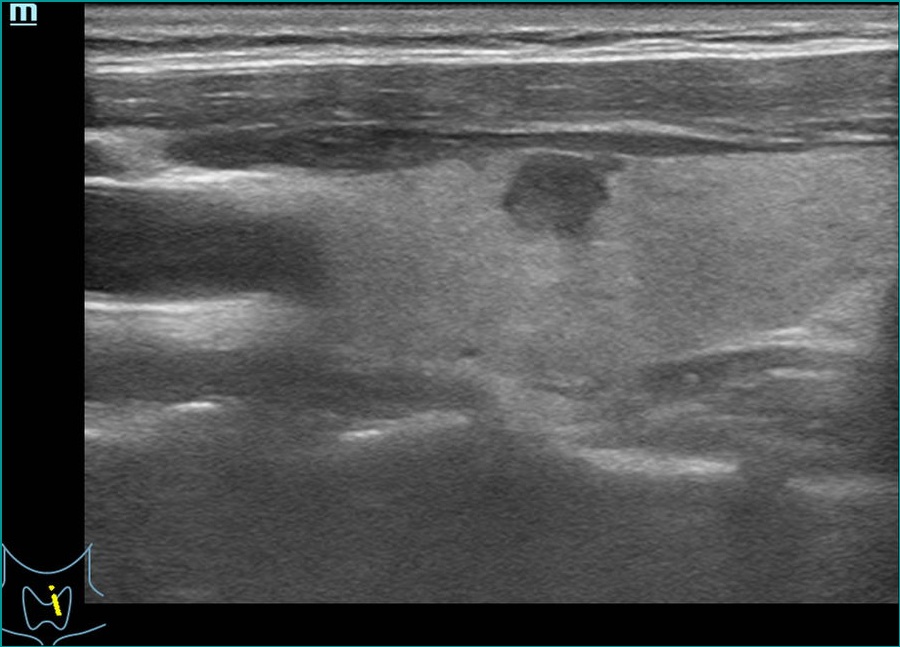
Ultrasound of the thyroid and neck.
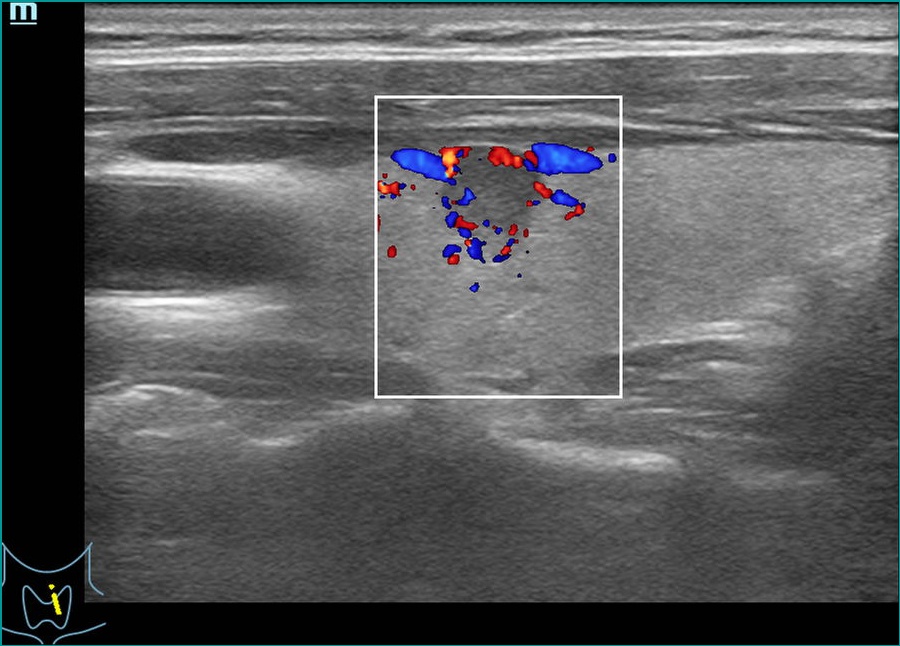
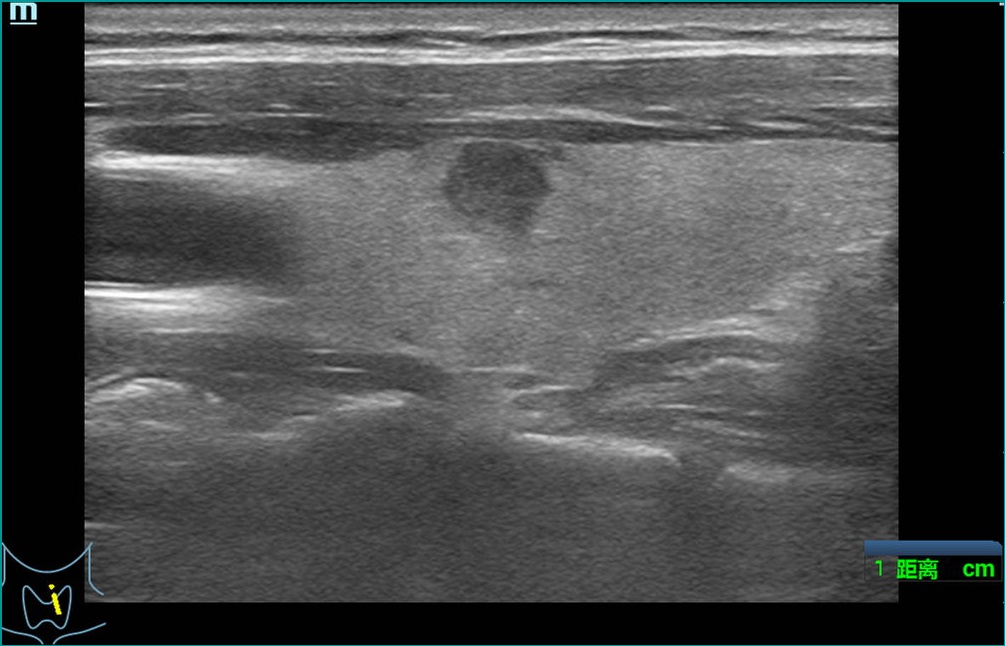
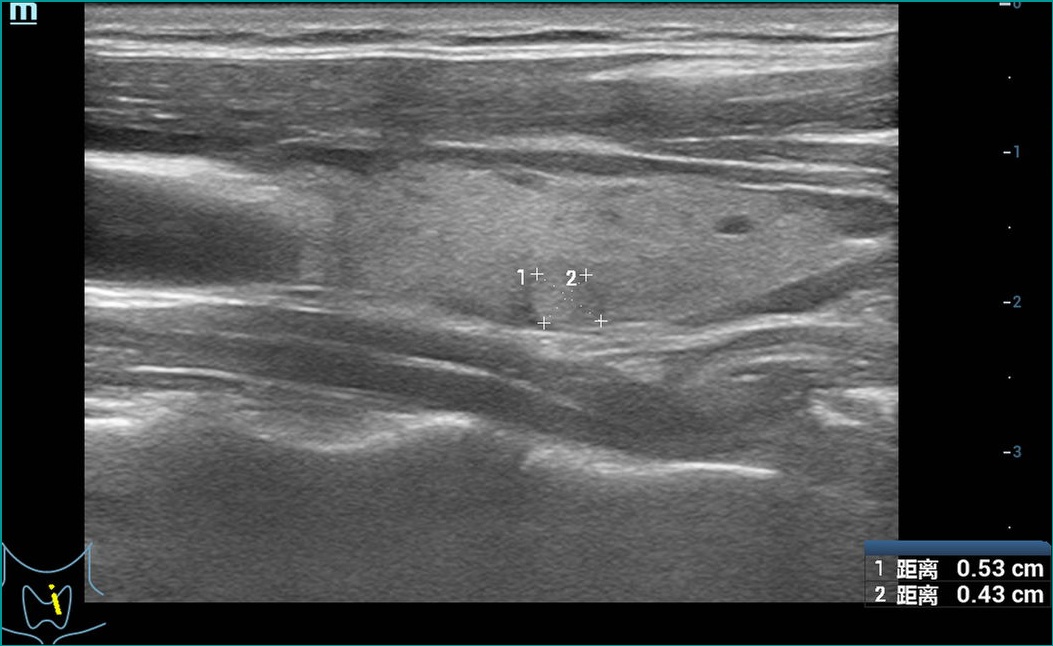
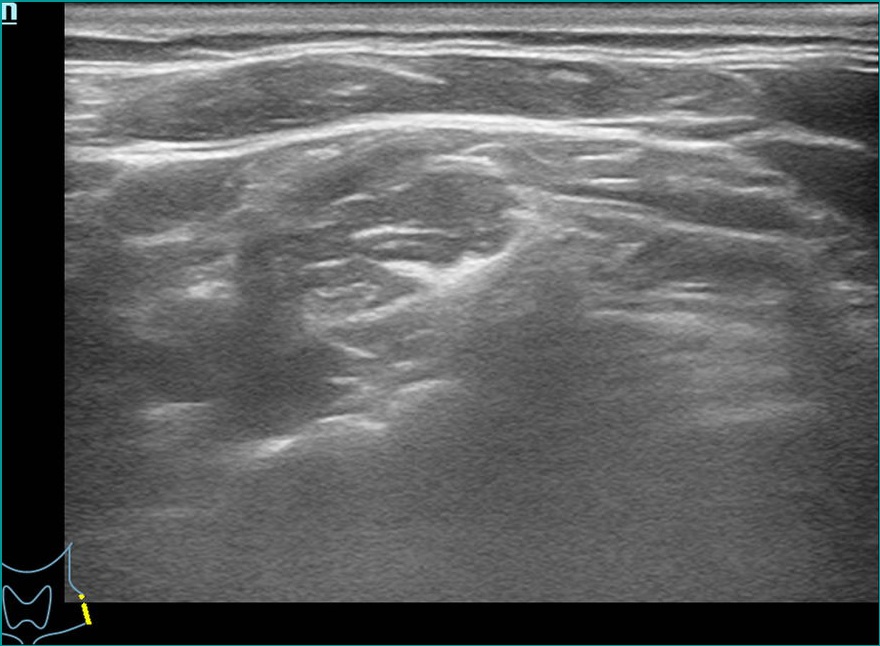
Grey-scale: images 1, 3, 4 and 5. Colour flow Doppler: image 2. Longitudinal: images 1, 2, 3 and 4. Calipers on image 4.
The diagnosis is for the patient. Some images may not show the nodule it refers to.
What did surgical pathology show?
Surgical histology: malignant.